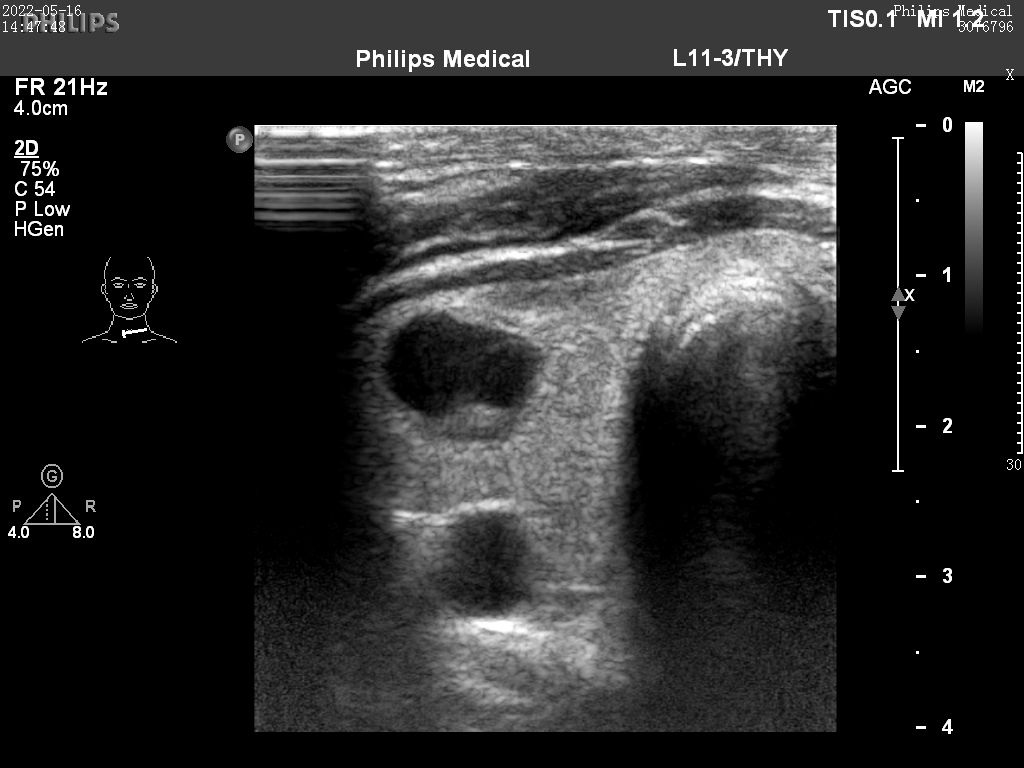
Ultrasound of the thyroid and neck.
Image 1: B-mode, transverse.
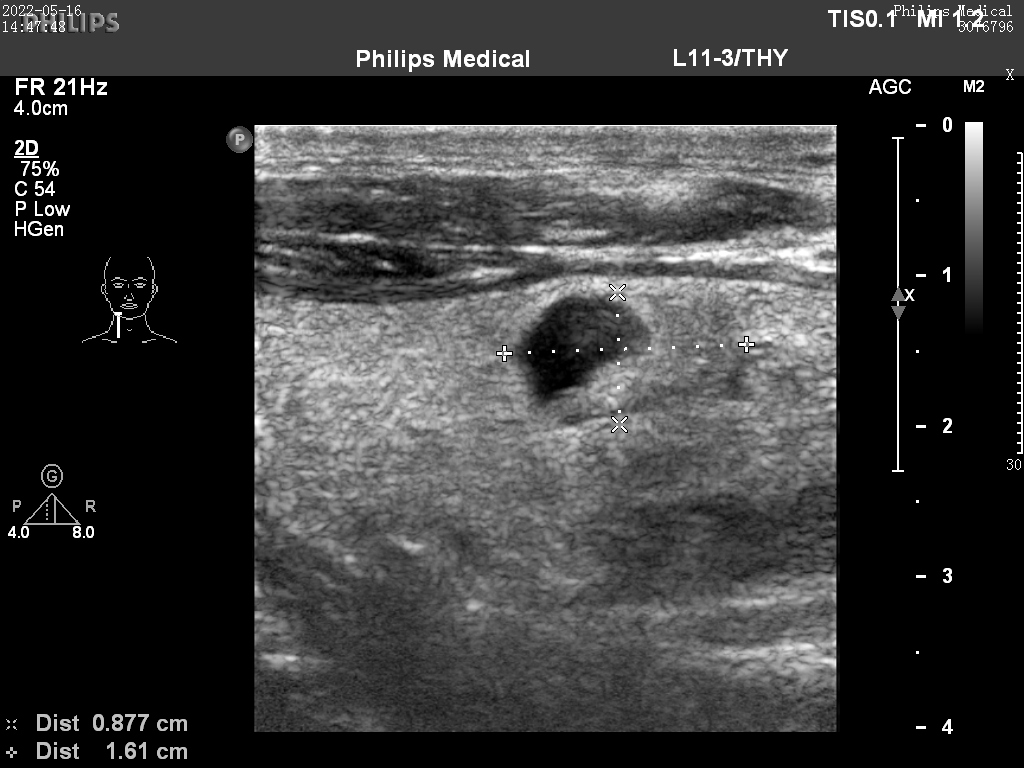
Image 2: B-mode, longitudinal, with calipers.
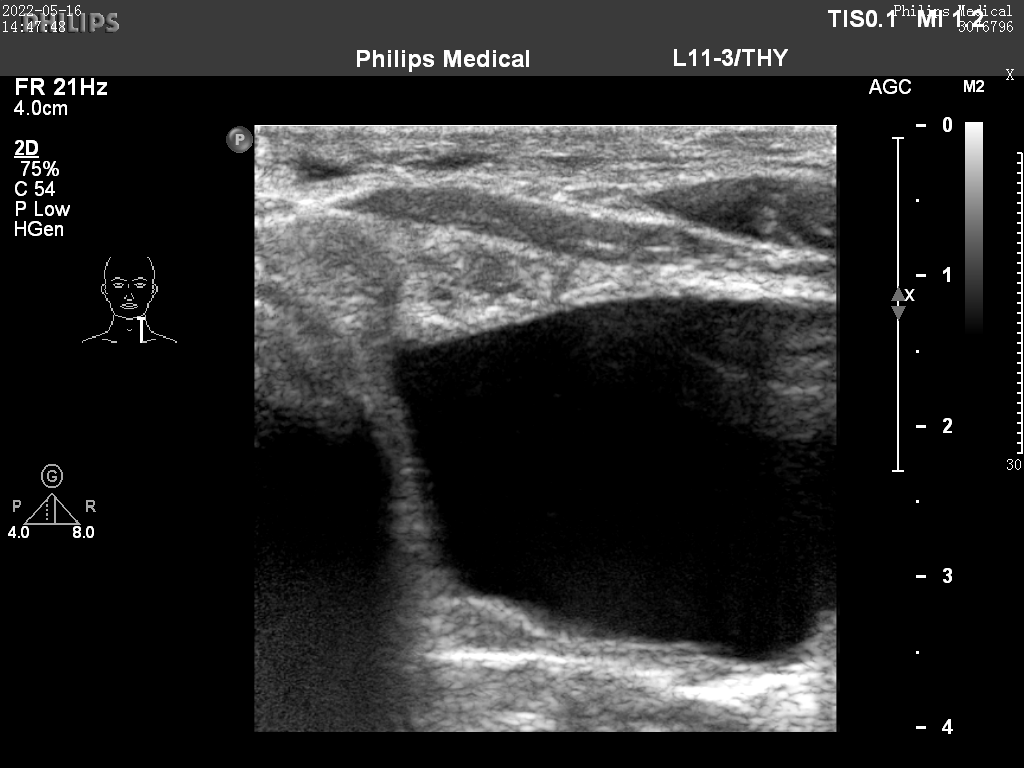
Image 3: B-mode, longitudinal.
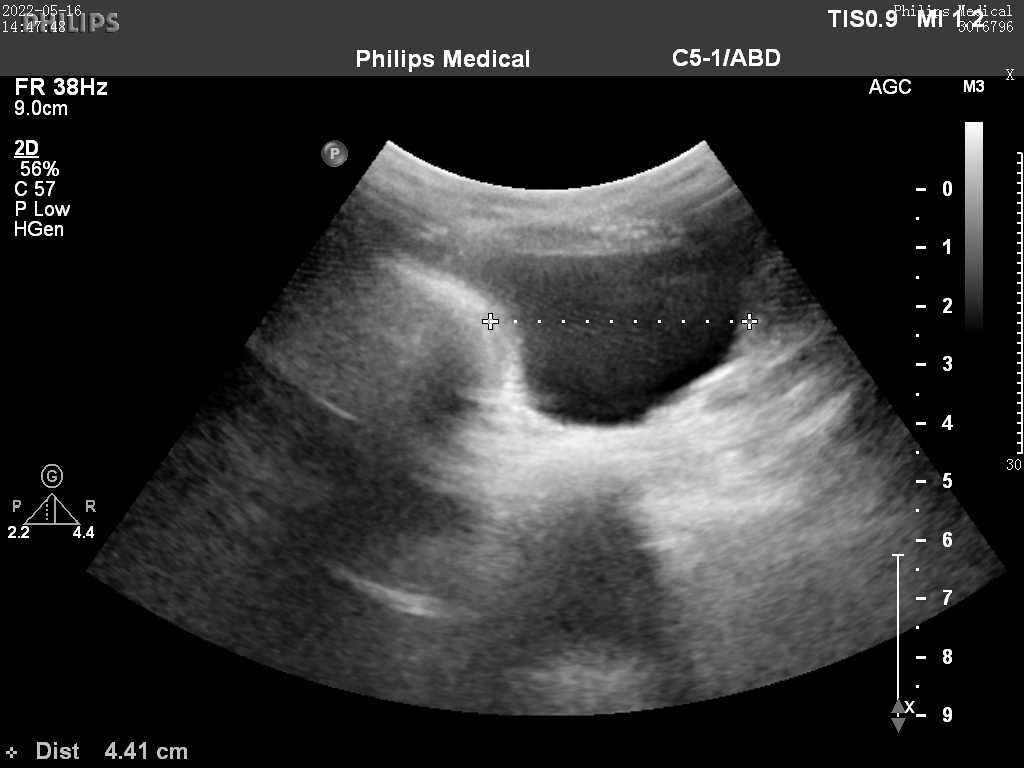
Image 4: B-mode, with calipers.
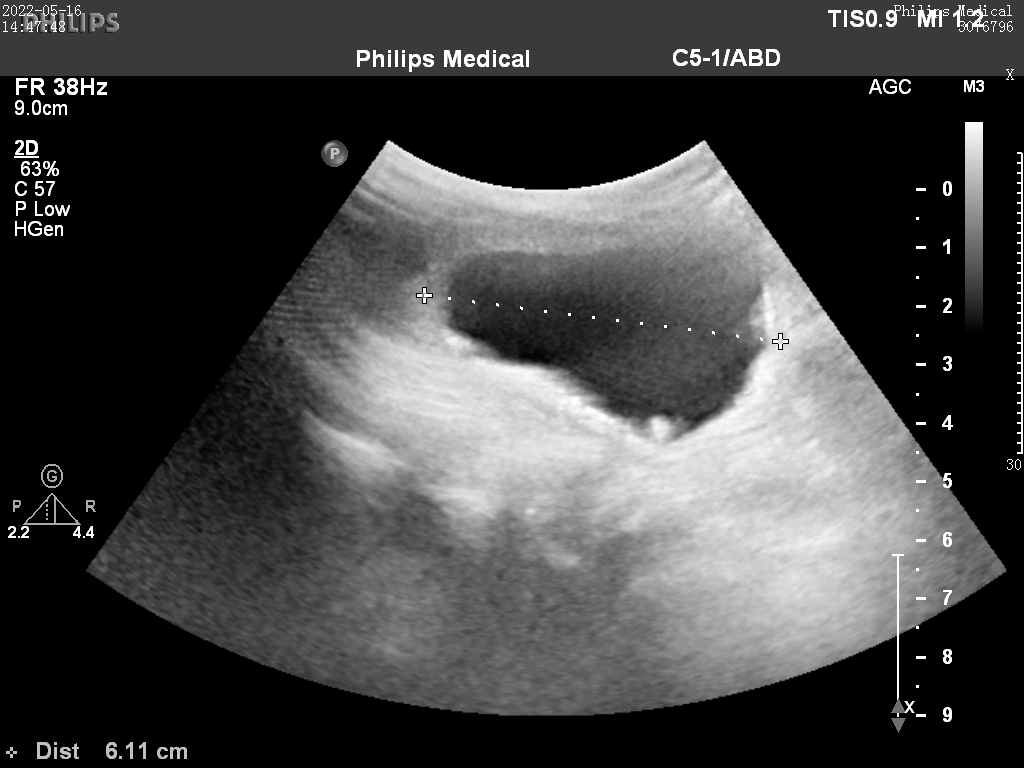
Image 5: B-mode, with calipers.
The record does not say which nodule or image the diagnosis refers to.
The thyroid tissue removed at surgery was benign on histology.